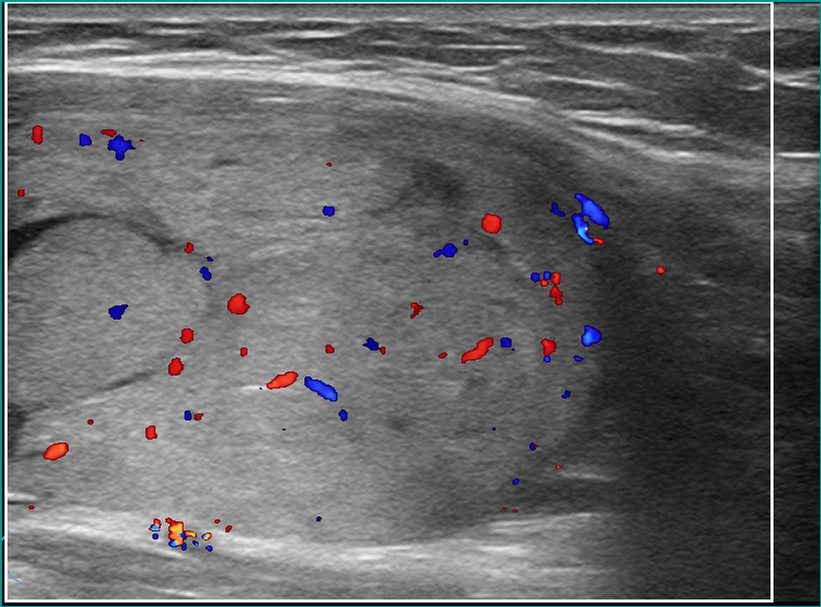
Thyroid and neck sonography.
Image 1: Colour flow Doppler, longitudinal.
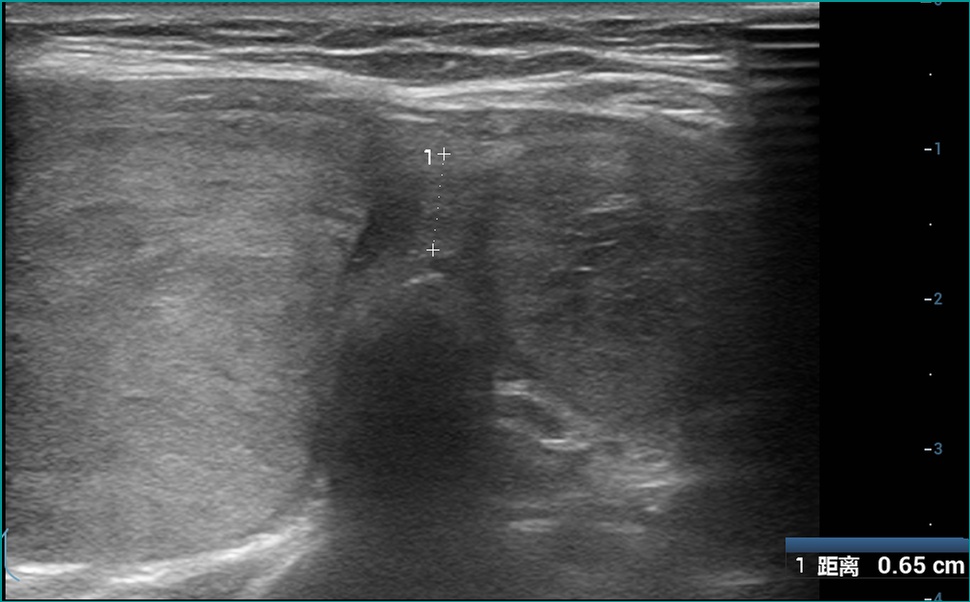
Image 2: B-mode, transverse, calipers placed.
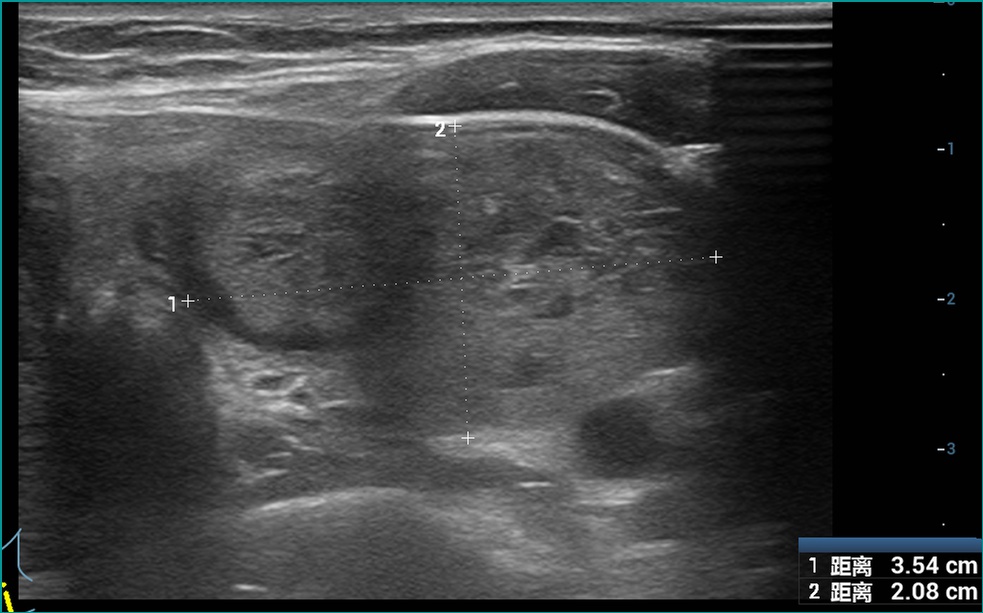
Image 3: B-mode, transverse, calipers placed.
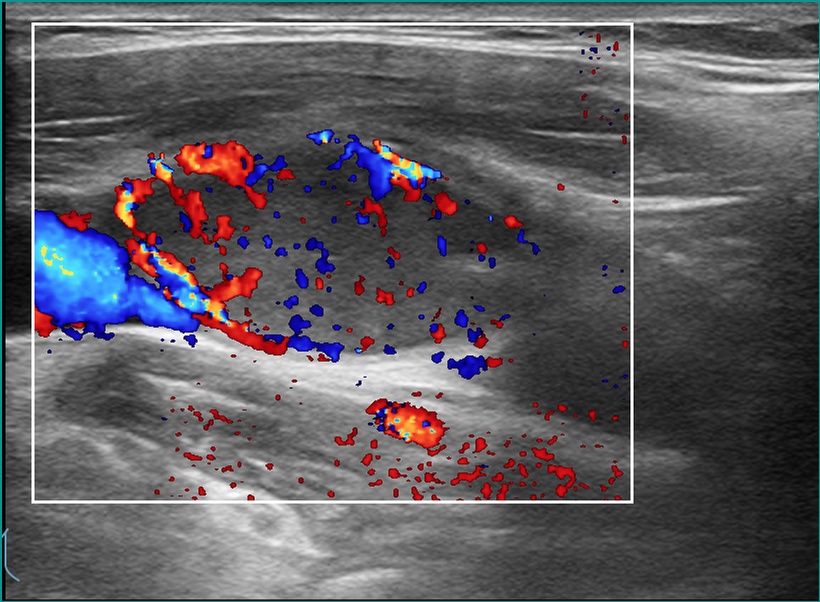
Image 4: Colour flow Doppler.
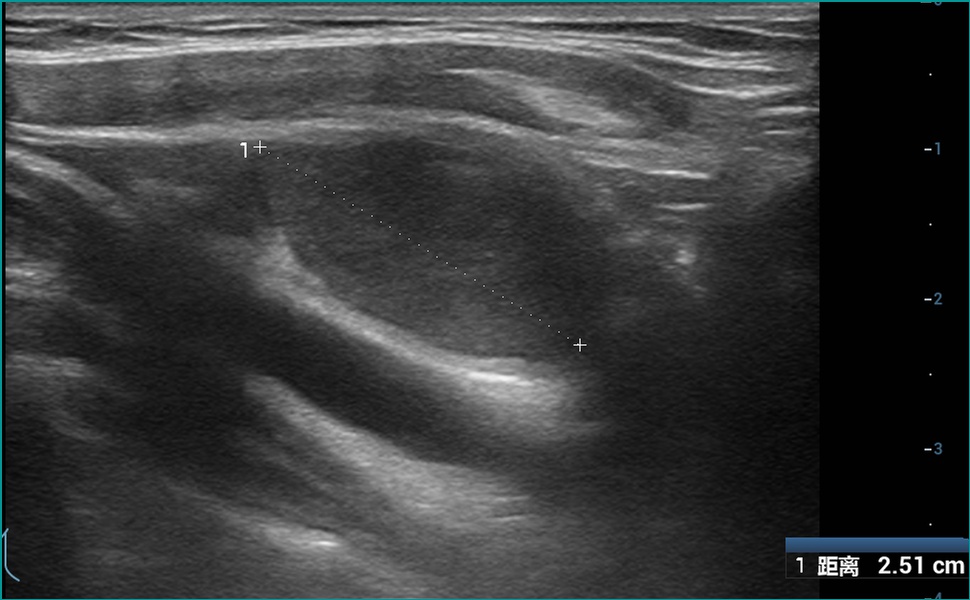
Image 5: B-mode, calipers placed.
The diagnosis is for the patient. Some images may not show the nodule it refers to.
Postoperative pathology: malignant.